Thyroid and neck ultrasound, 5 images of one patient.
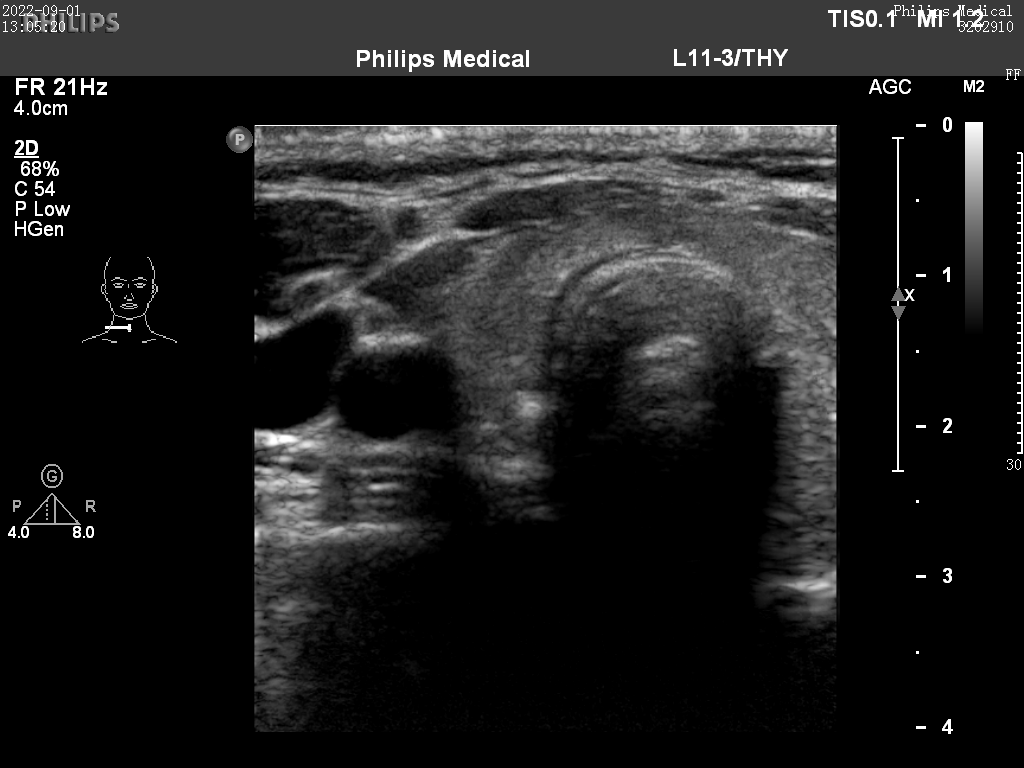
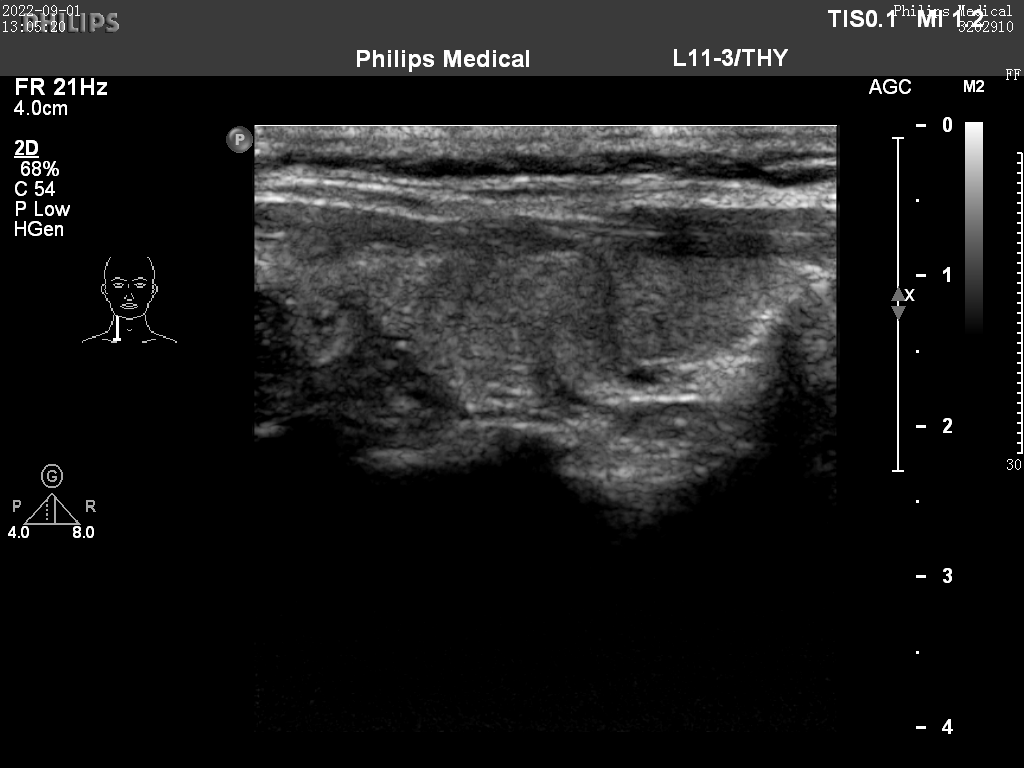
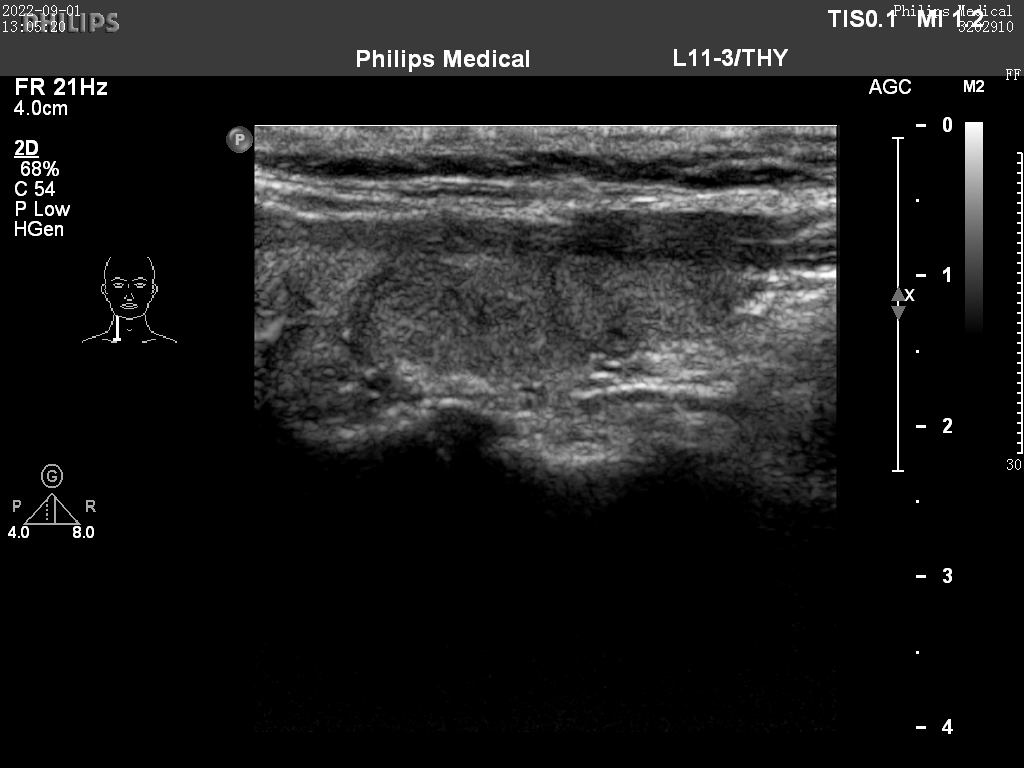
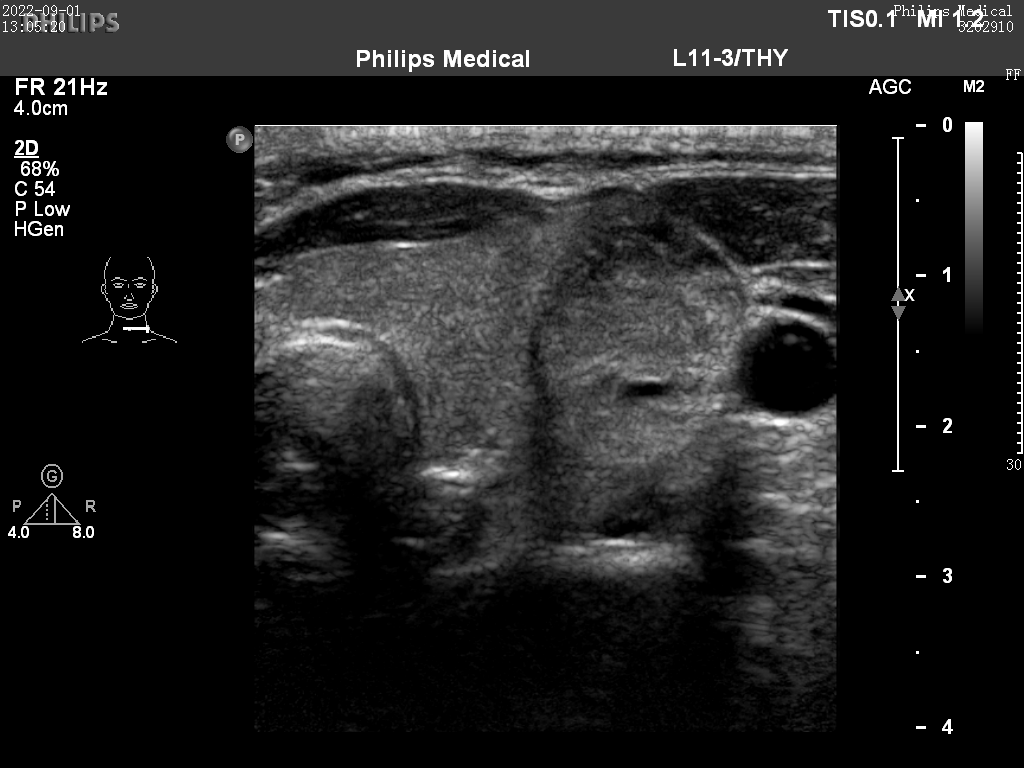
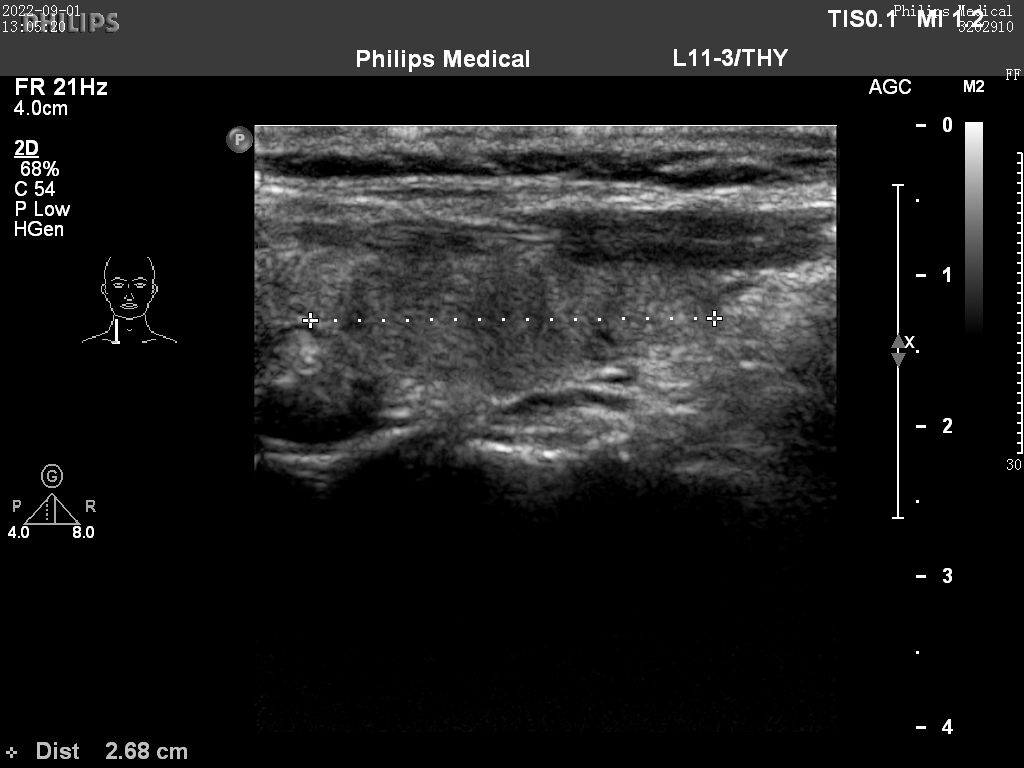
Grey-scale: all images. Transverse: images 1 and 4. Longitudinal: images 2 and 3. Calipers are placed on image 5.
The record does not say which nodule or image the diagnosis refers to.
Final histological diagnosis after thyroidectomy: benign.